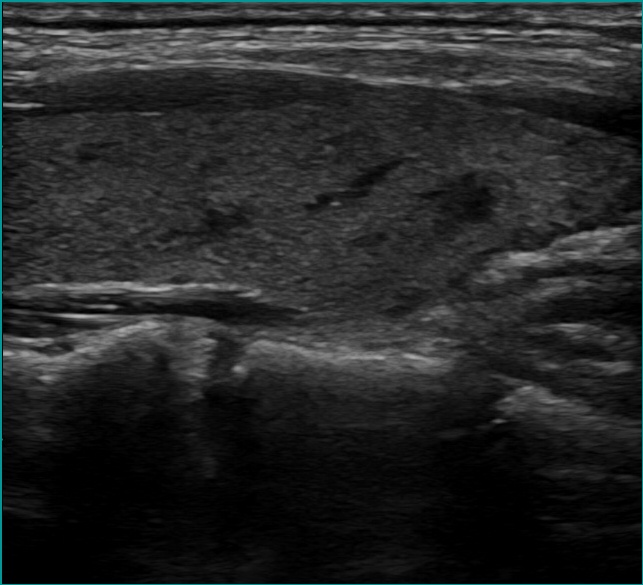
Thyroid ultrasound examination.
Image 1: Grey-scale, longitudinal.
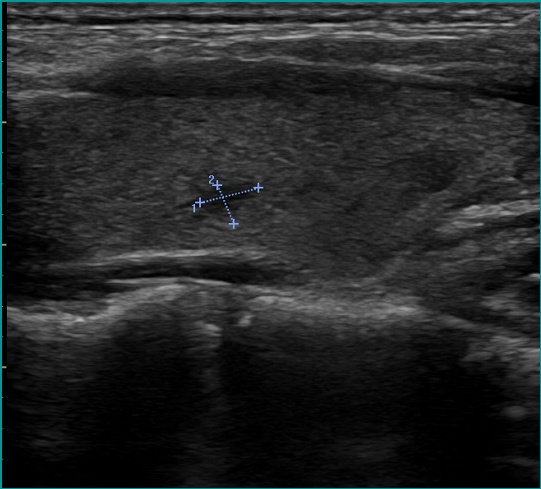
Image 2: Grey-scale, longitudinal, with calipers.
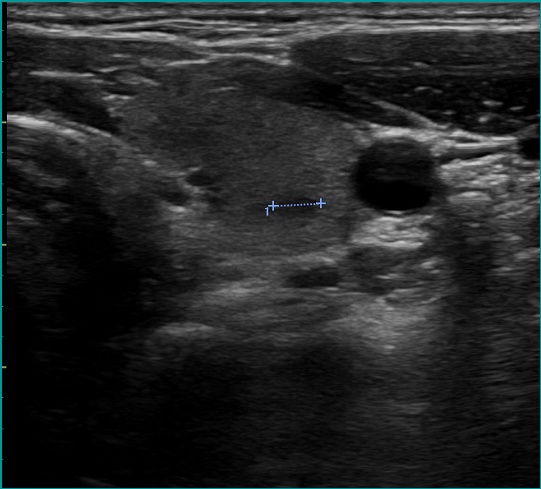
Image 3: Grey-scale, transverse, with calipers.
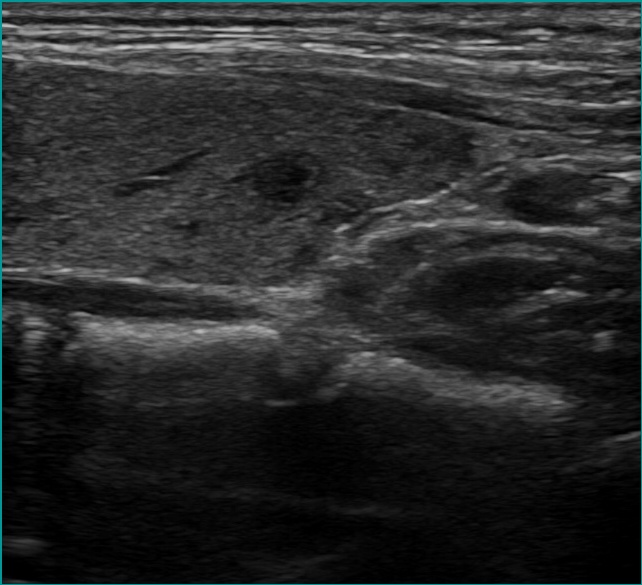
Image 4: Grey-scale.
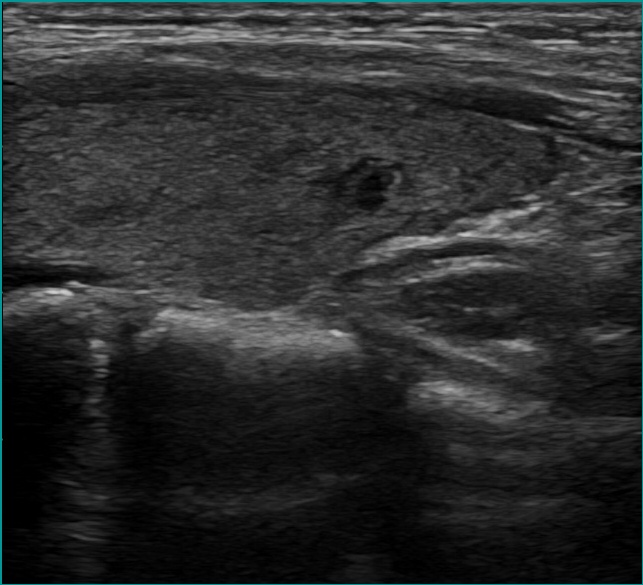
Image 5: Grey-scale, longitudinal.
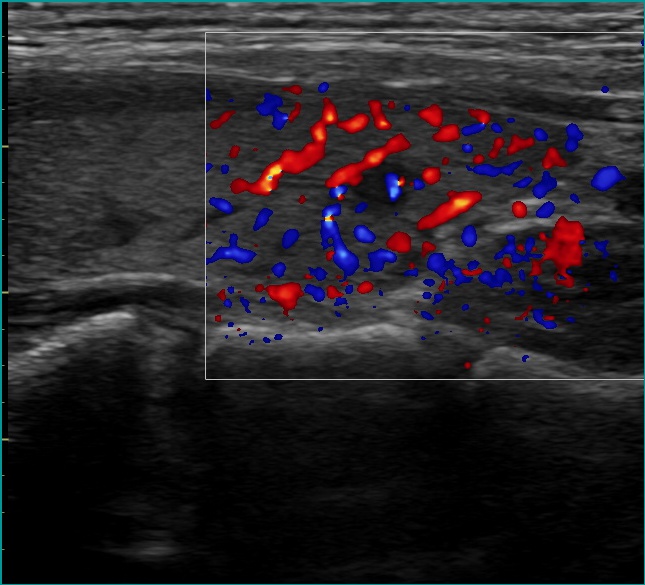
Image 6: Colour flow Doppler, longitudinal.
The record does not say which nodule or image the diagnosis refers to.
The thyroid tissue removed at surgery was malignant on histology.